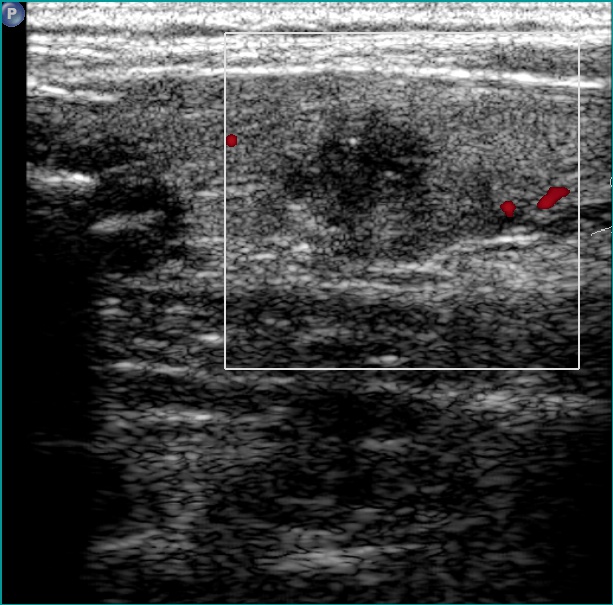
Thyroid ultrasound examination, with neck views.
Image 1: Doppler.
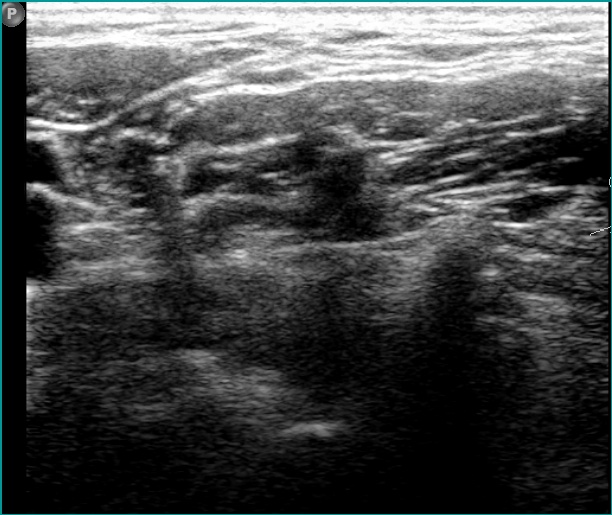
Image 2: B-mode.
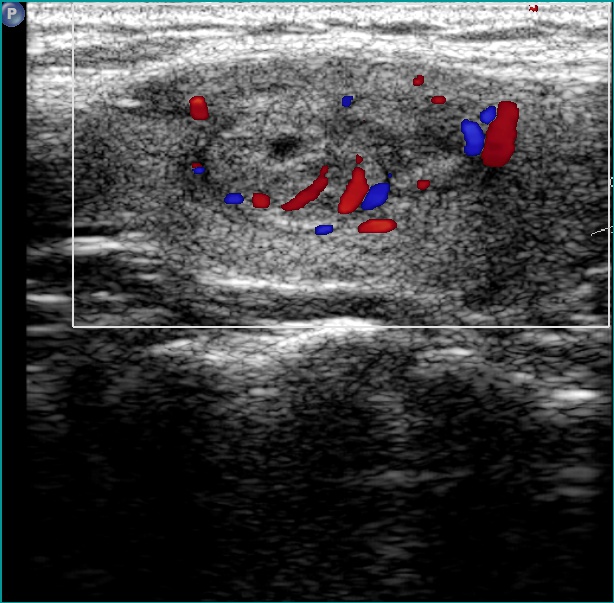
Image 3: Colour Doppler.
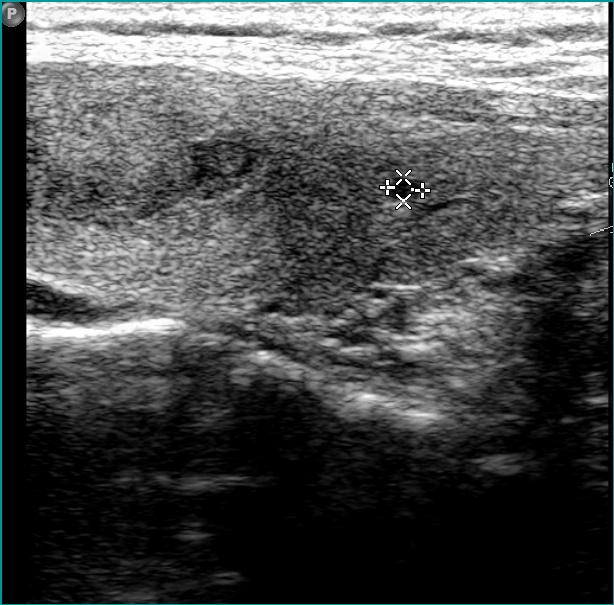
Image 4: B-mode, with calipers.
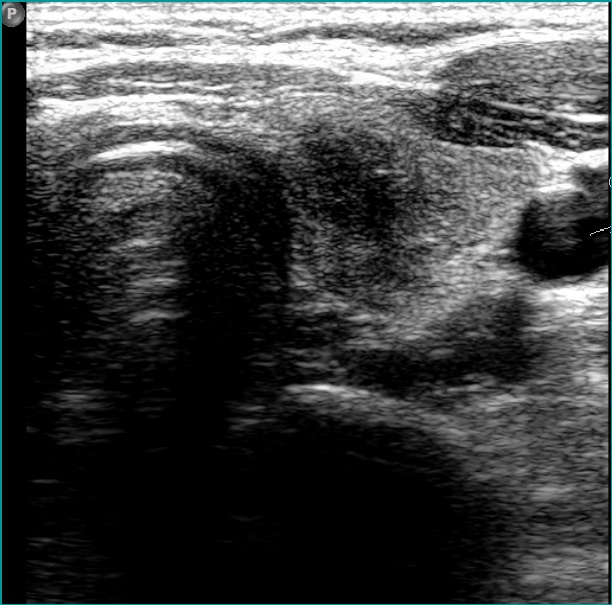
Image 5: B-mode, transverse.
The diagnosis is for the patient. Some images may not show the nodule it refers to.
Postoperative pathology: malignant.